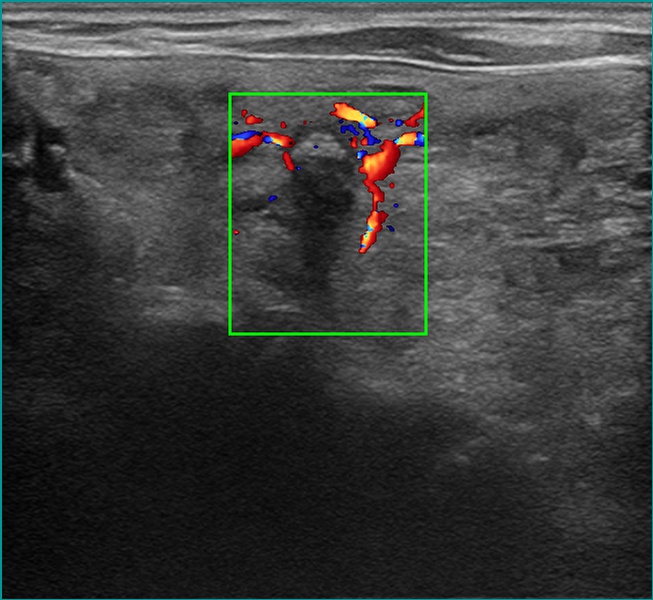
Thyroid and neck sonography.
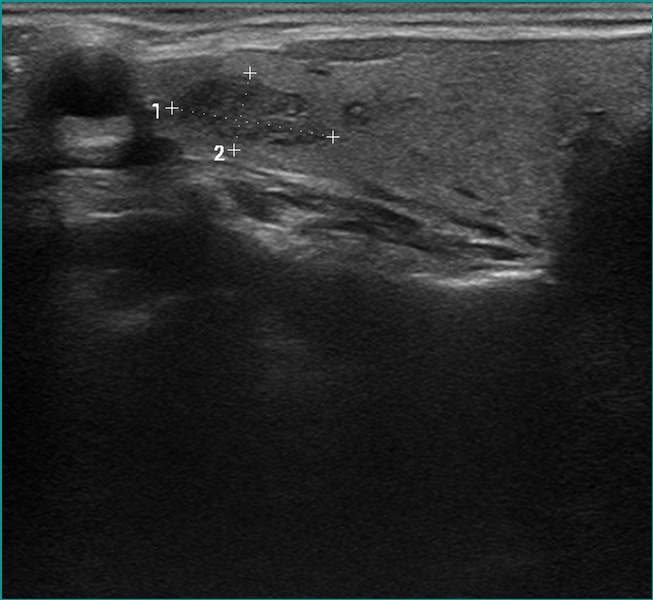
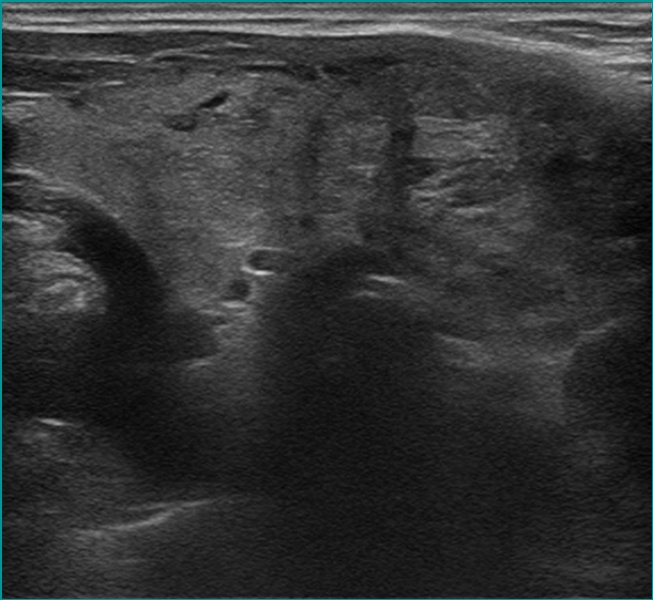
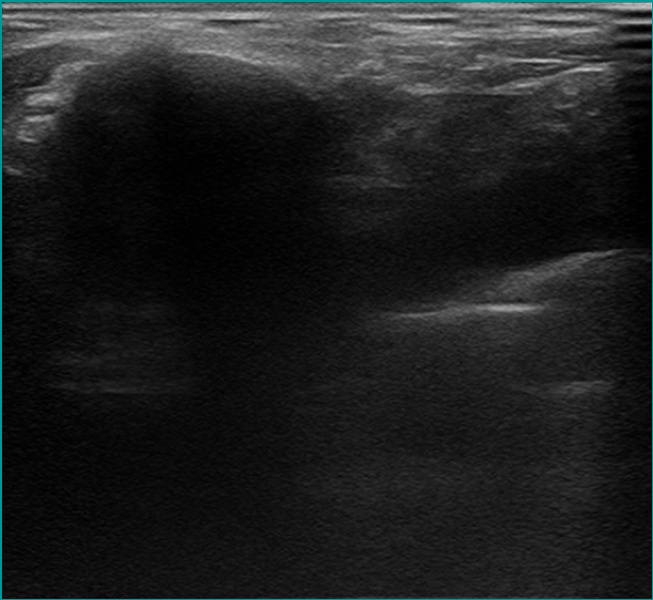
B-mode: images 2, 3 and 4. Colour flow Doppler: image 1. Transverse: image 3. Calipers on image 2.
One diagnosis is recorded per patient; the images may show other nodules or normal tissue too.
The thyroid tissue removed at surgery was malignant on histology.